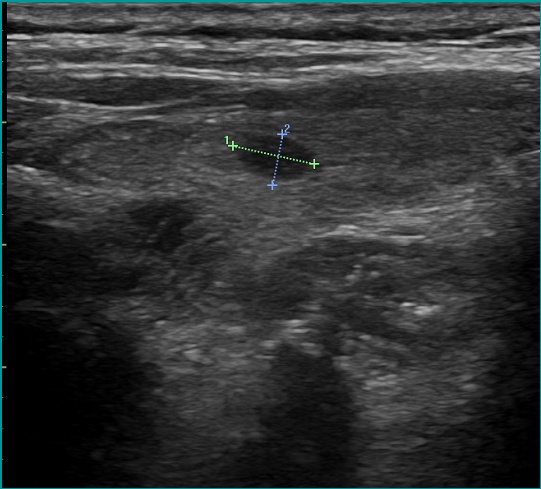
Thyroid sonography.
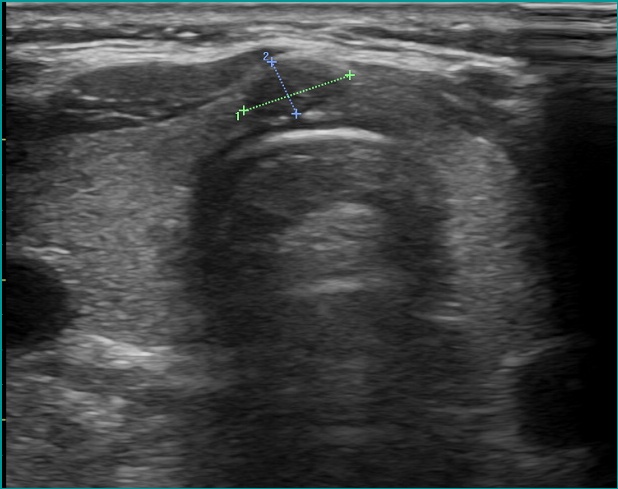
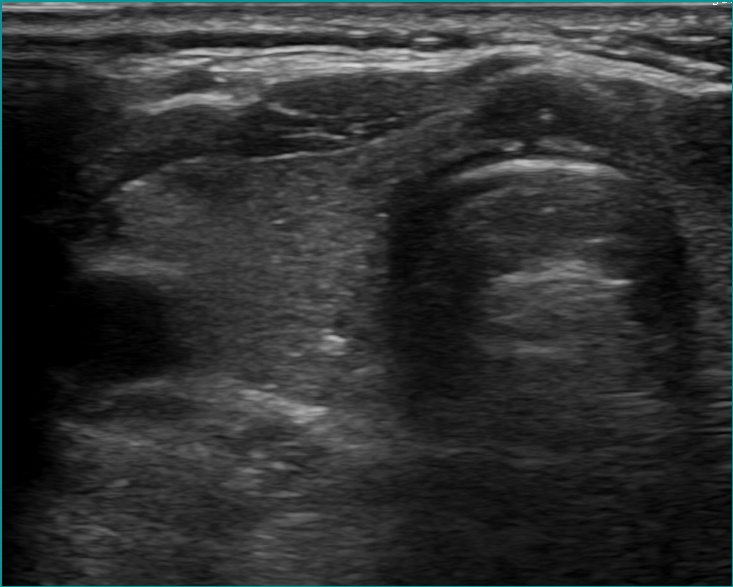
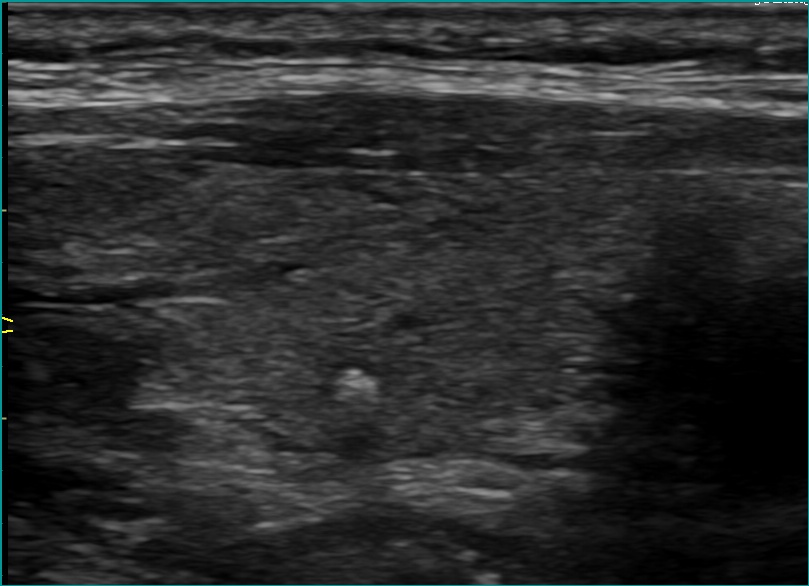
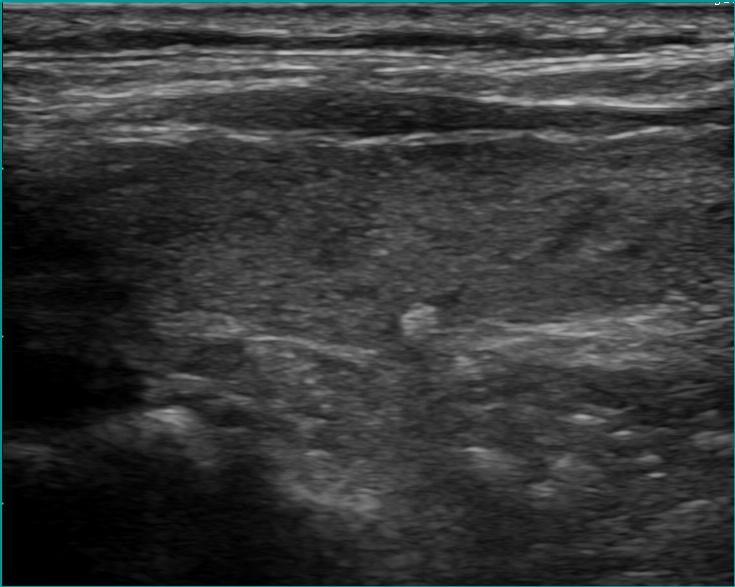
B-mode: all images. Transverse: images 2 and 3. Longitudinal: images 4 and 5. Calipers are placed on images 1 and 2.
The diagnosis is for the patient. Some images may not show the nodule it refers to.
Pathology after thyroid surgery: malignant.